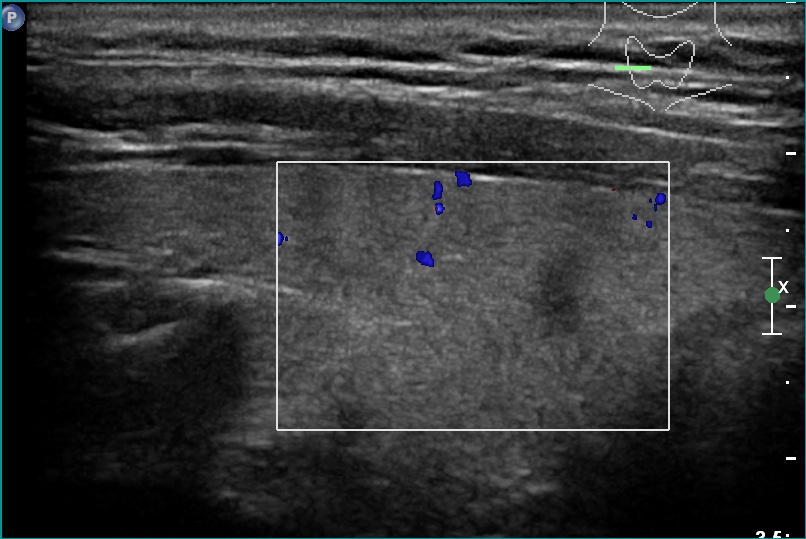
Thyroid ultrasound examination.
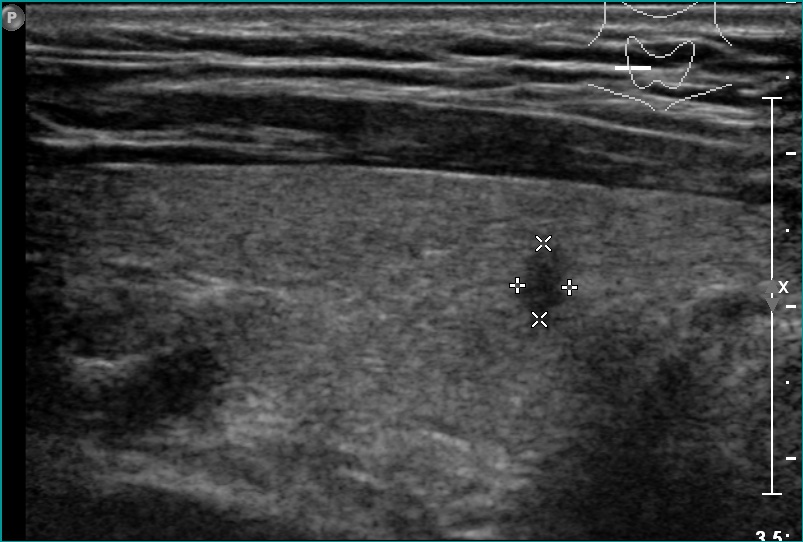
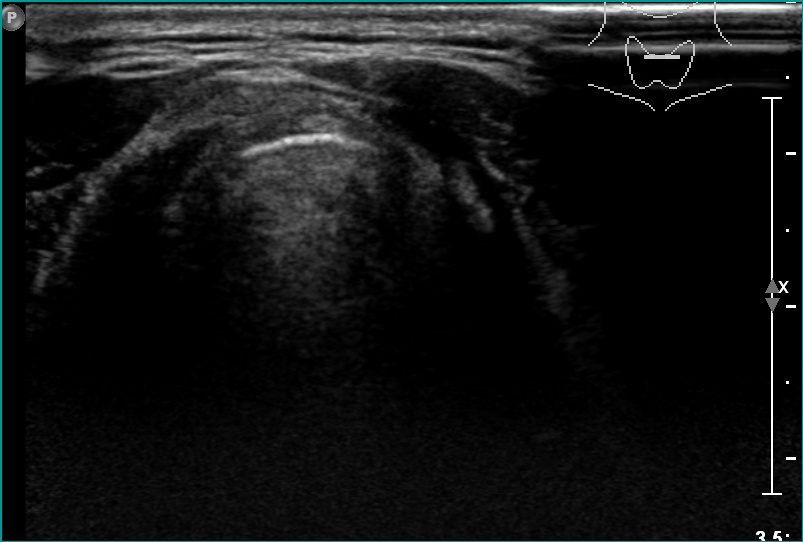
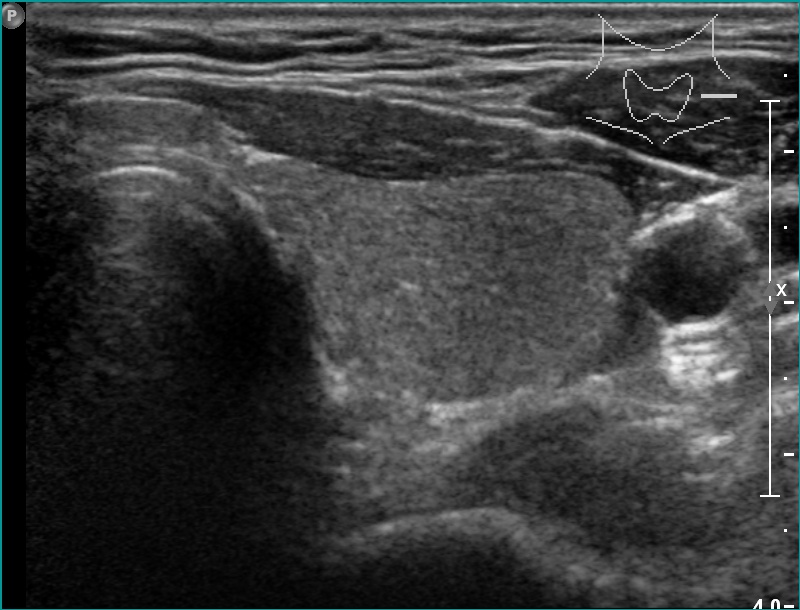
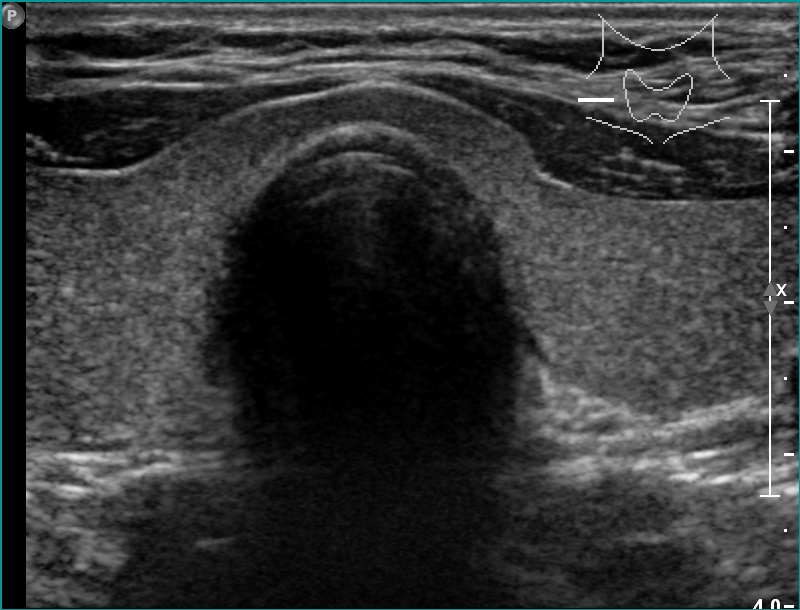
Grey-scale: images 2, 3, 4 and 5. Doppler mode: image 1. Transverse: images 3, 4 and 5. Calipers on image 2.
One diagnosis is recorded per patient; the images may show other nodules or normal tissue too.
The thyroid tissue removed at surgery was malignant on histology.